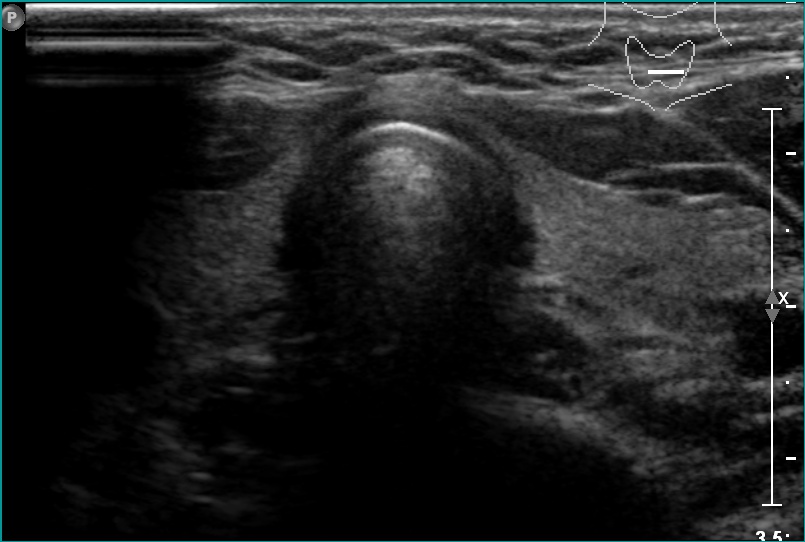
Neck ultrasound for thyroid disease.
Image 1: Grey-scale, transverse.
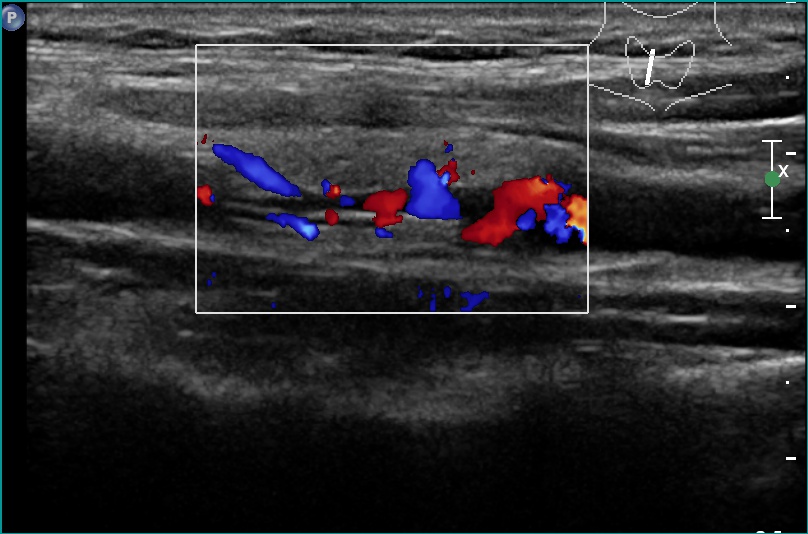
Image 2: Colour flow Doppler, longitudinal.
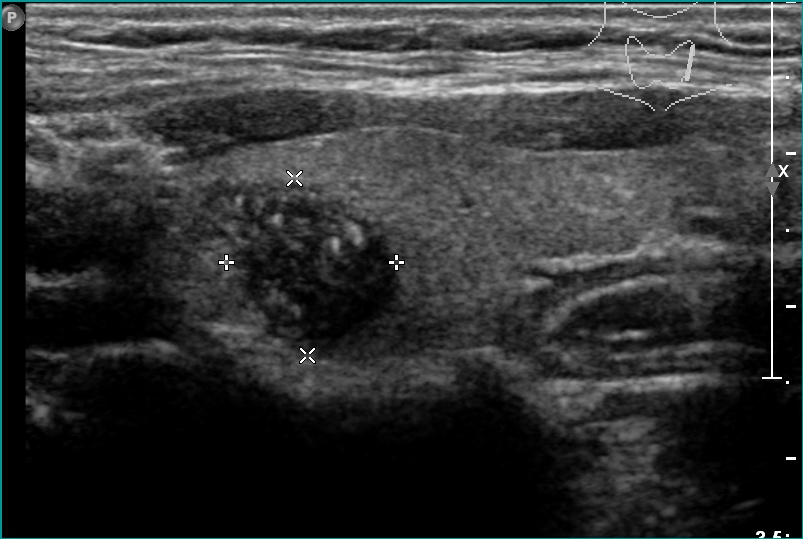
Image 3: Grey-scale, longitudinal, calipers placed.
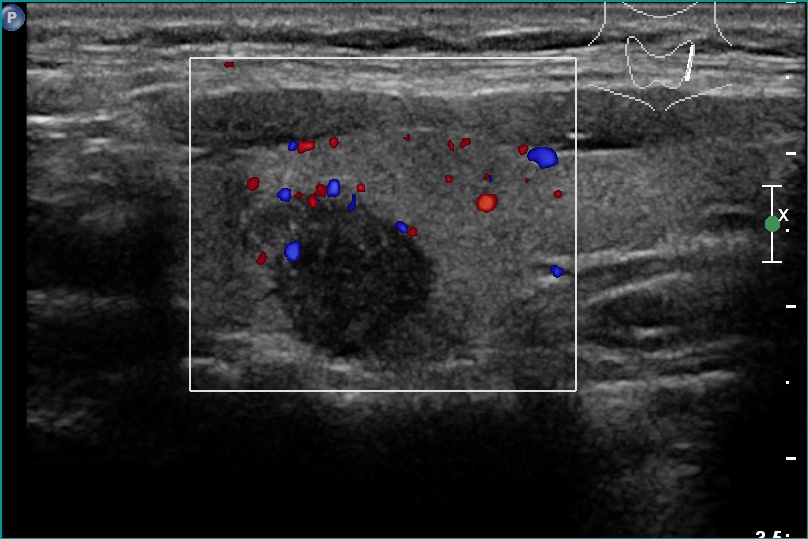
Image 4: Colour flow Doppler, longitudinal.
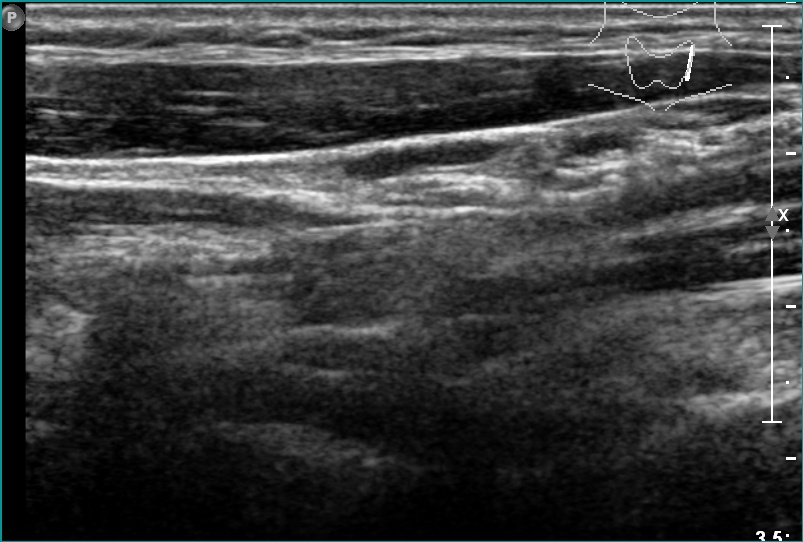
Image 5: Grey-scale.
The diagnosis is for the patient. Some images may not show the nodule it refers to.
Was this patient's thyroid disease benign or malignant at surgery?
The patient had thyroid surgery, and histology showed a malignant tumour.